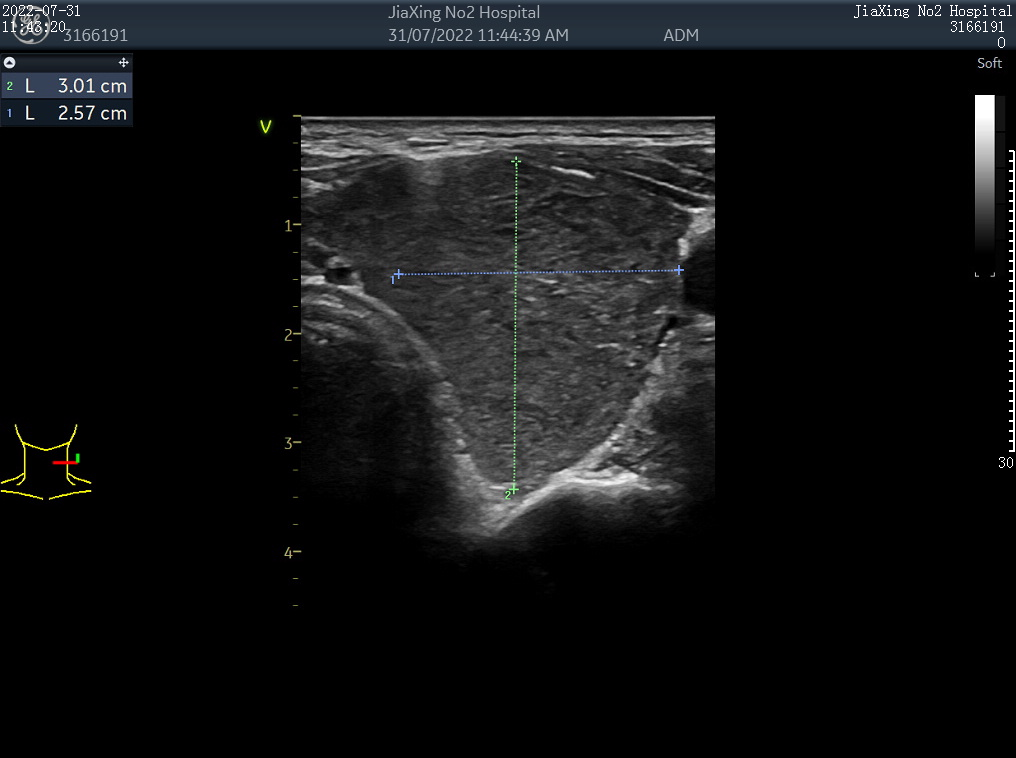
Thyroid ultrasound examination, with neck views.
Image 1: Grey-scale, transverse, calipers placed.
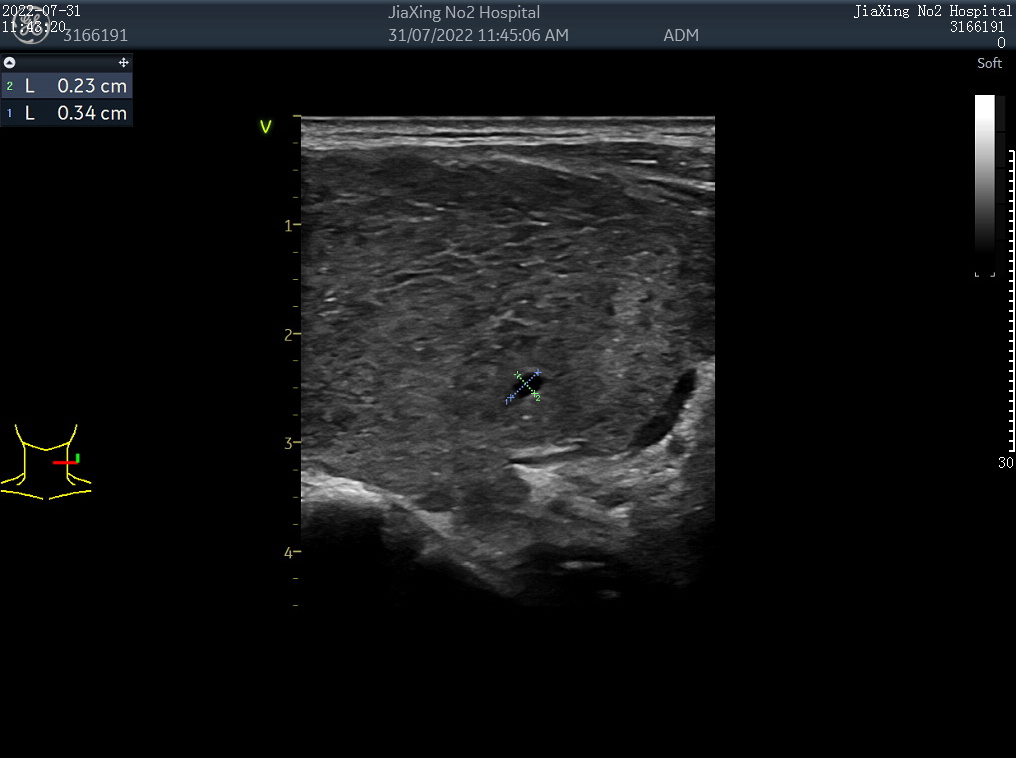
Image 2: Grey-scale, transverse, calipers placed.
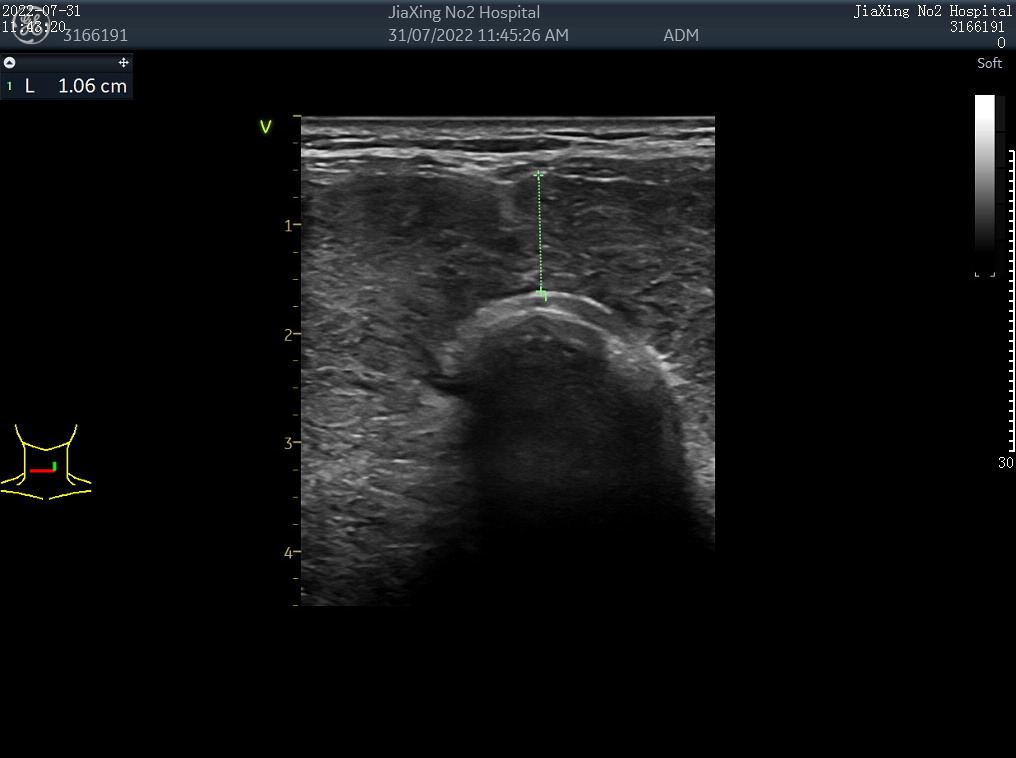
Image 3: Grey-scale, transverse, calipers placed.
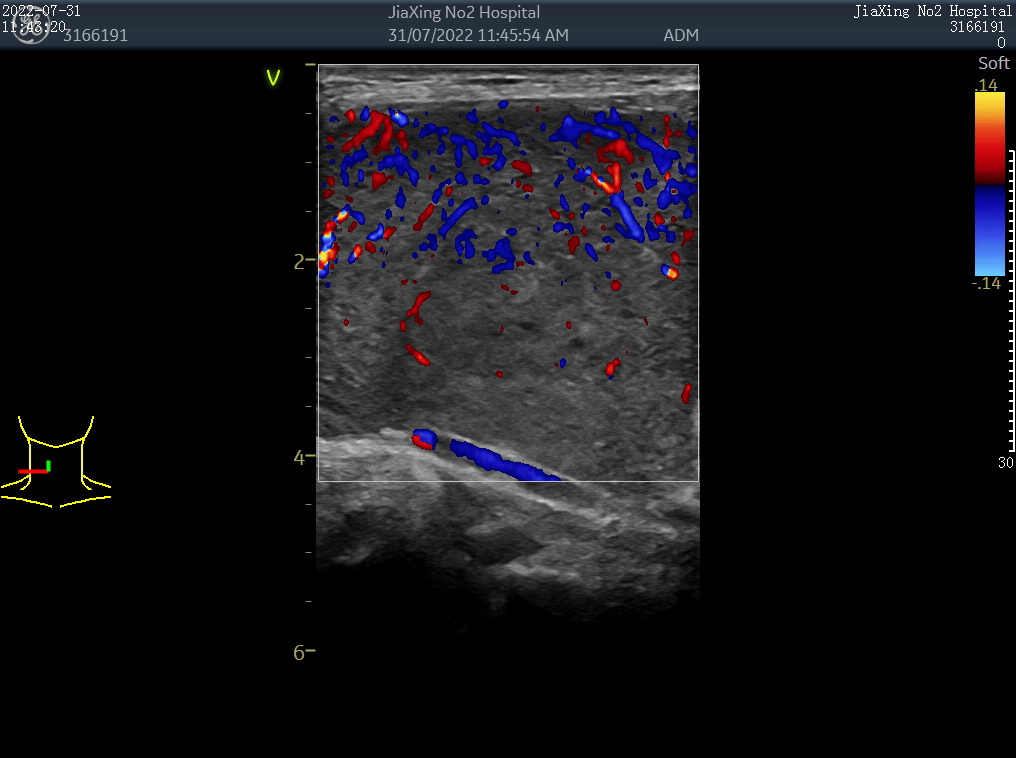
Image 4: Colour Doppler.
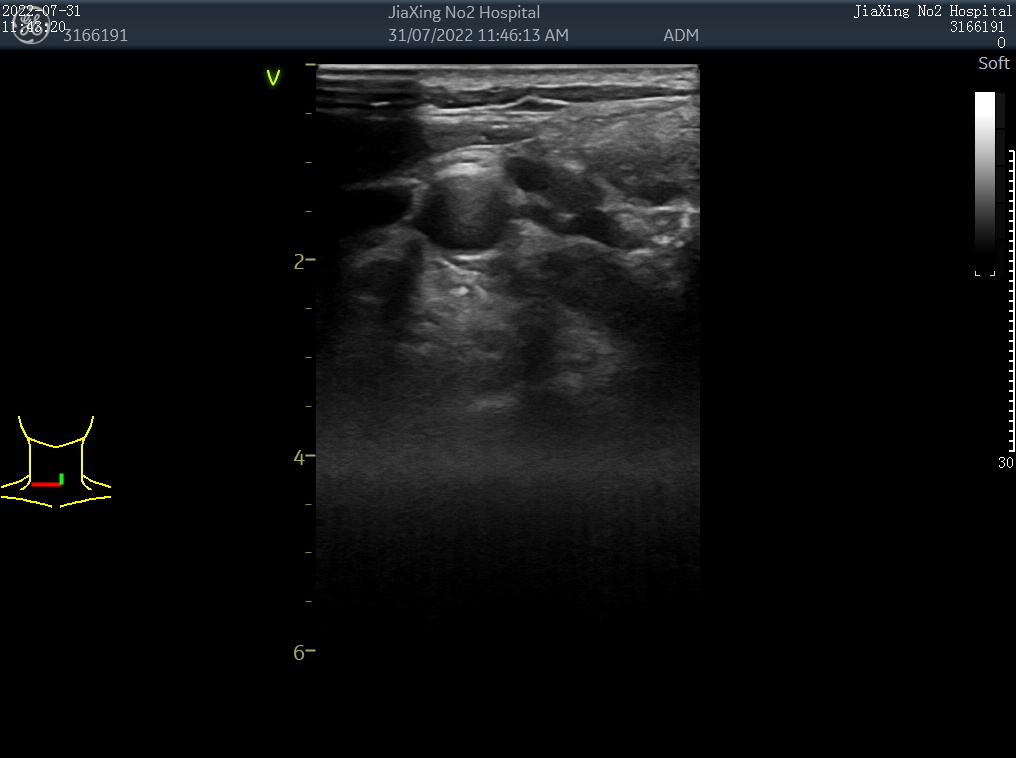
Image 5: Grey-scale.
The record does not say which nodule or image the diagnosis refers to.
The thyroid tissue removed at surgery was benign on histology.